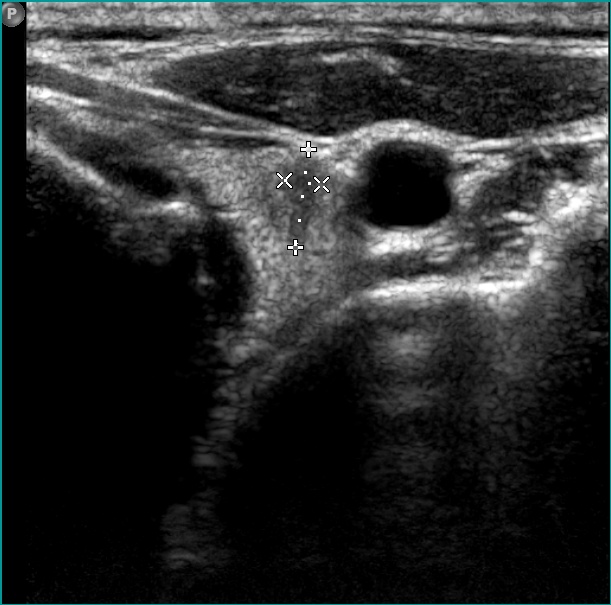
Thyroid and neck sonography.
Image 1: Grey-scale, transverse, calipers placed.
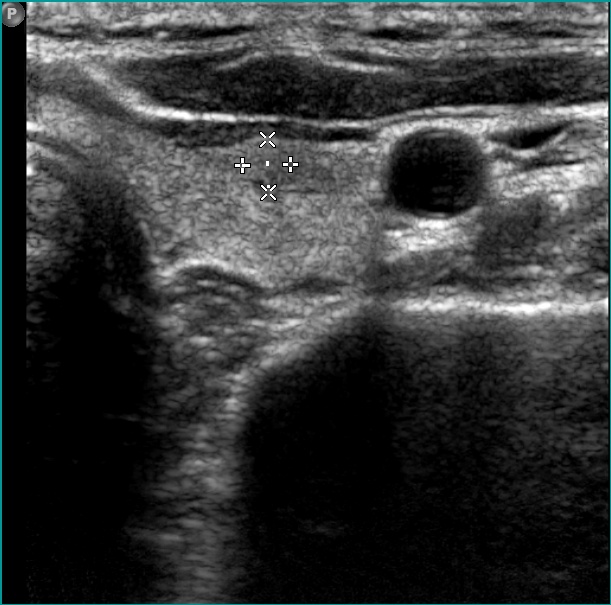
Image 2: Grey-scale, transverse, calipers placed.
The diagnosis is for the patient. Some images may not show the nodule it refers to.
Pathology after thyroid surgery: malignant.